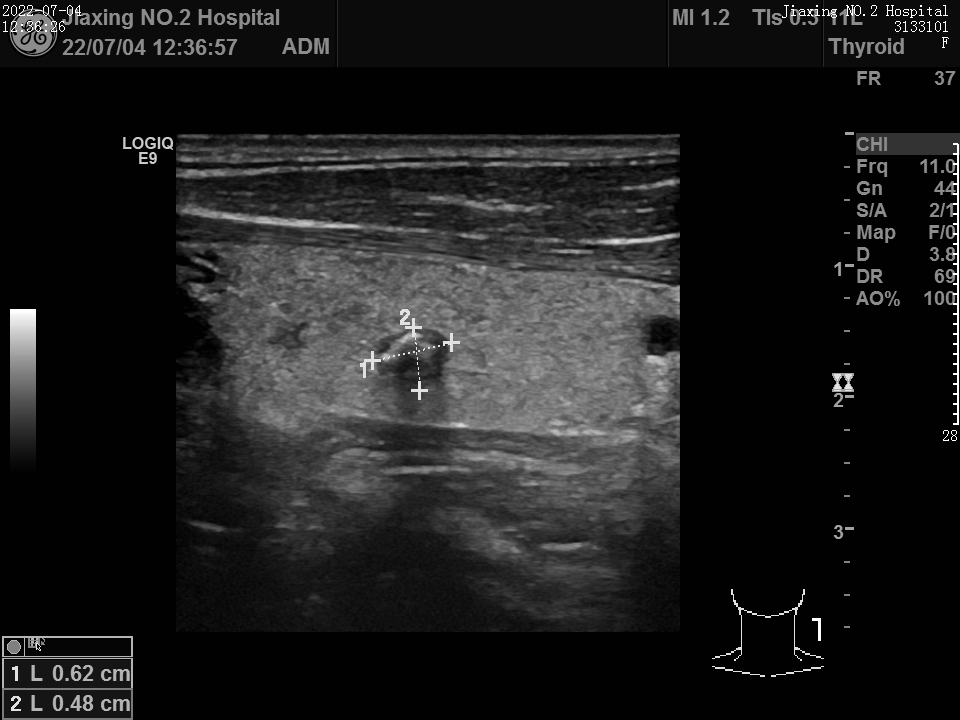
Thyroid ultrasound examination, with neck views.
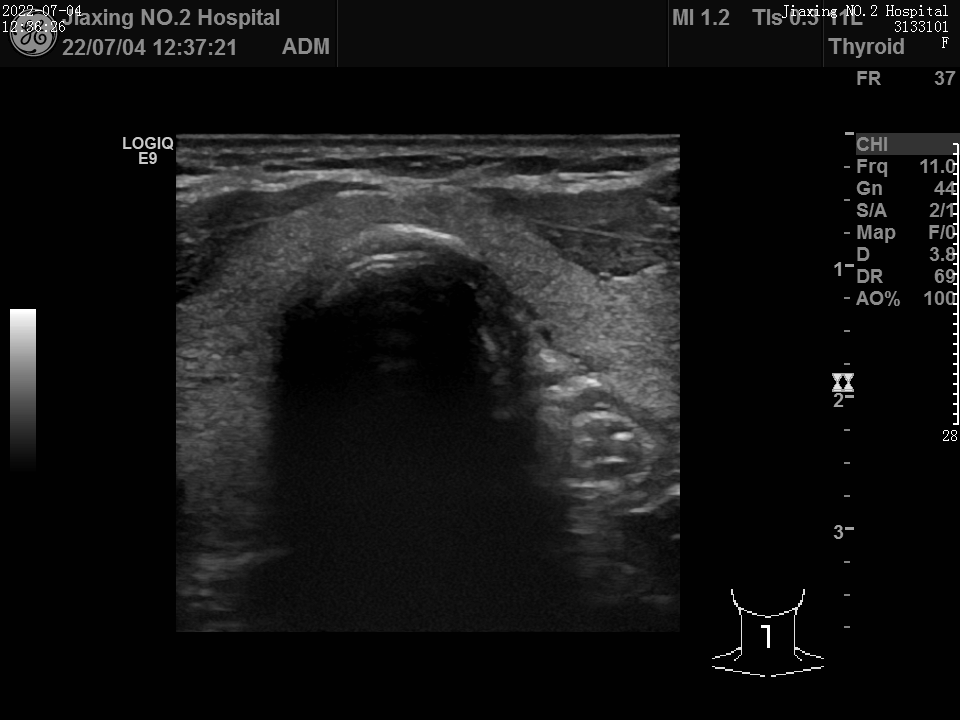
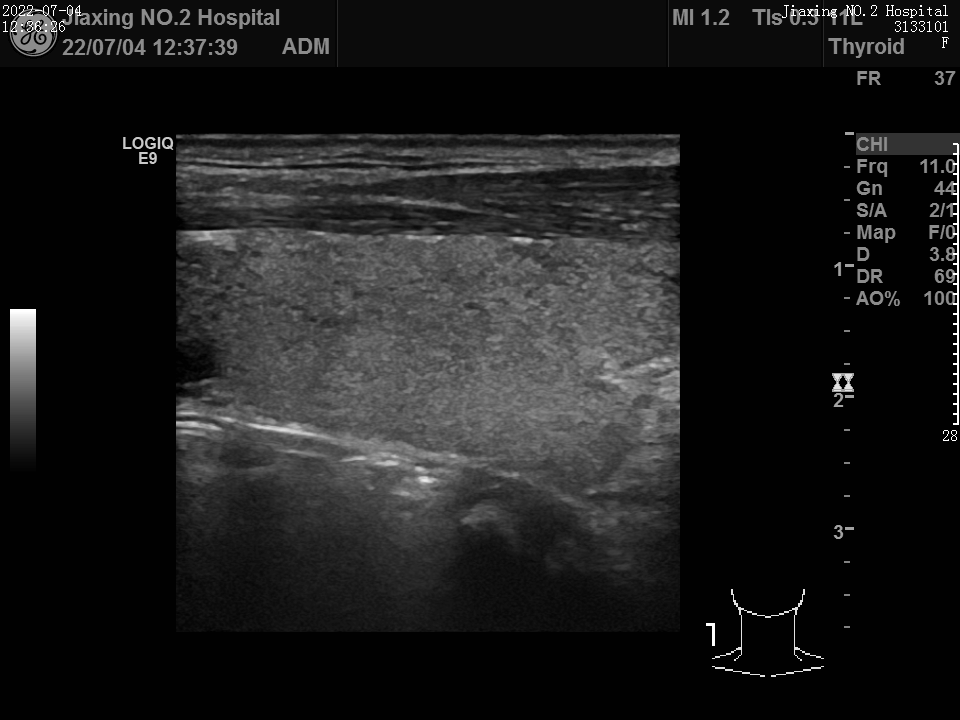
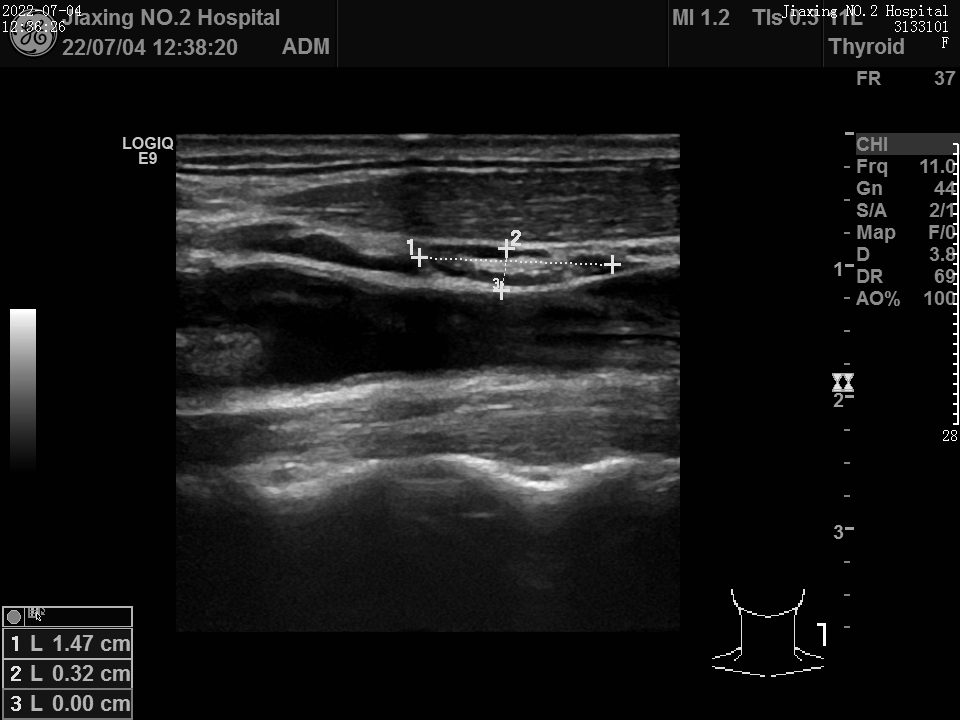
B-mode: all images. Transverse: image 2. Longitudinal: image 3. Calipers are placed on images 1 and 4.
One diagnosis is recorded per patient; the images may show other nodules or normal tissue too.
Final histological diagnosis after thyroidectomy: malignant.